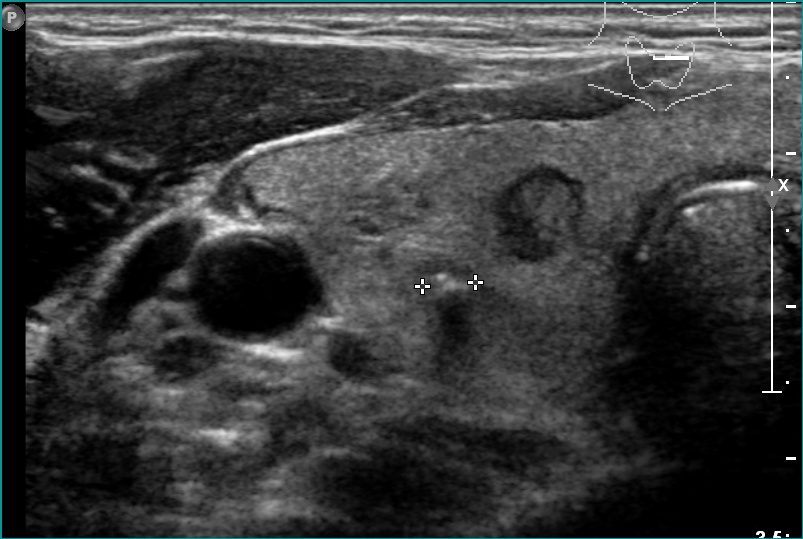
Neck ultrasound for thyroid disease.
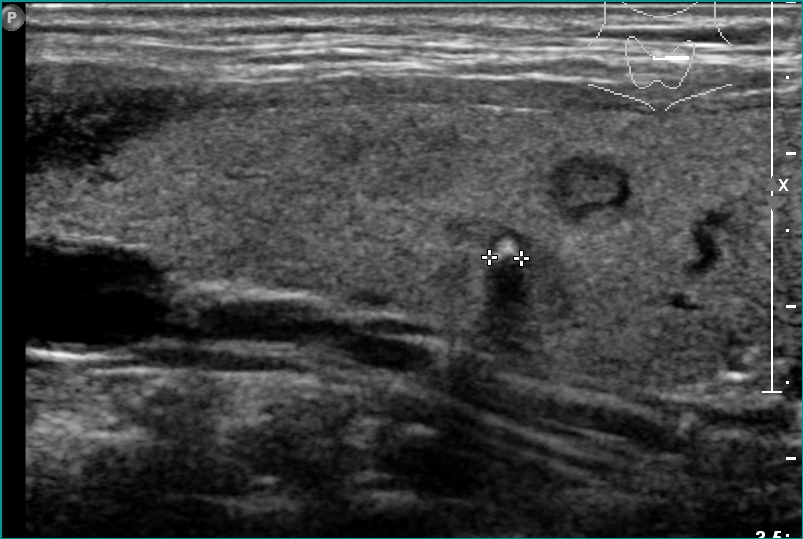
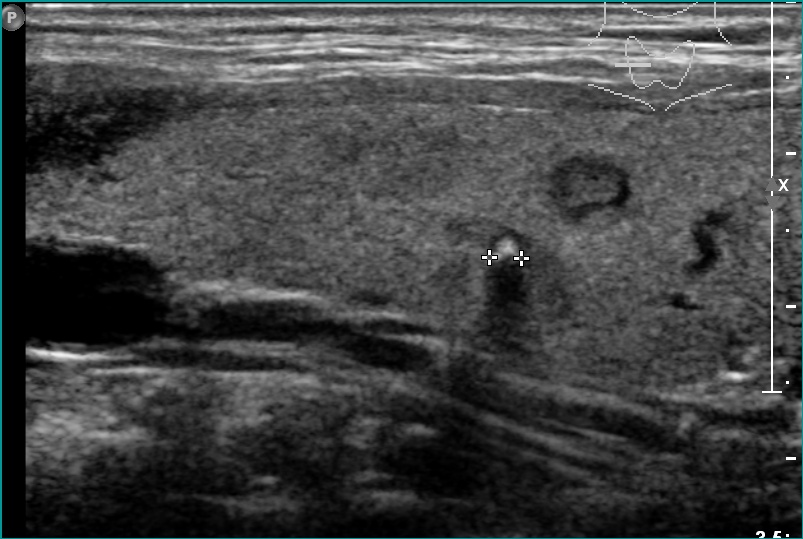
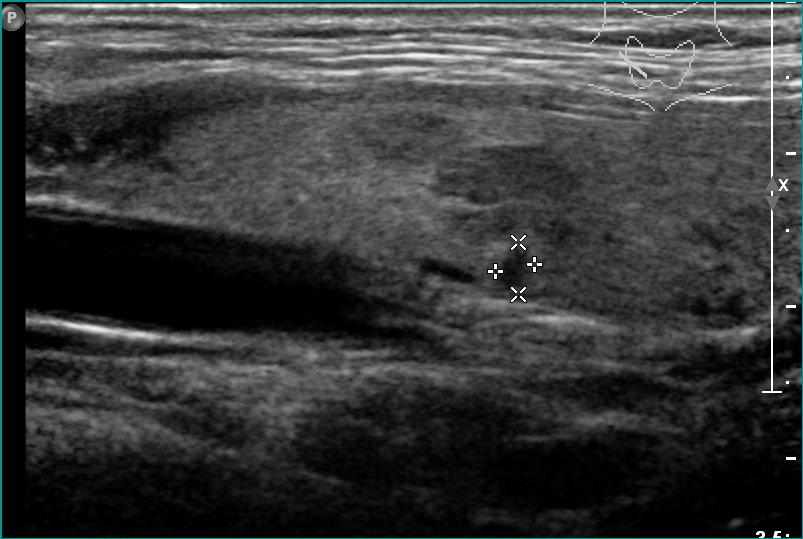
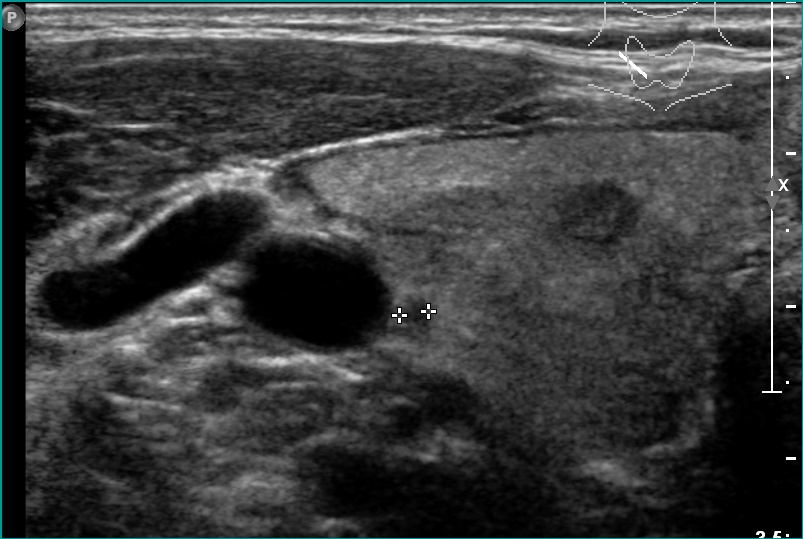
Grey-scale: all images. Transverse: image 1. Longitudinal: images 3 and 4. Calipers are placed on all images.
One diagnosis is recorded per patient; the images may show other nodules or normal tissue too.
The patient had thyroid surgery, and histology showed a malignant tumour.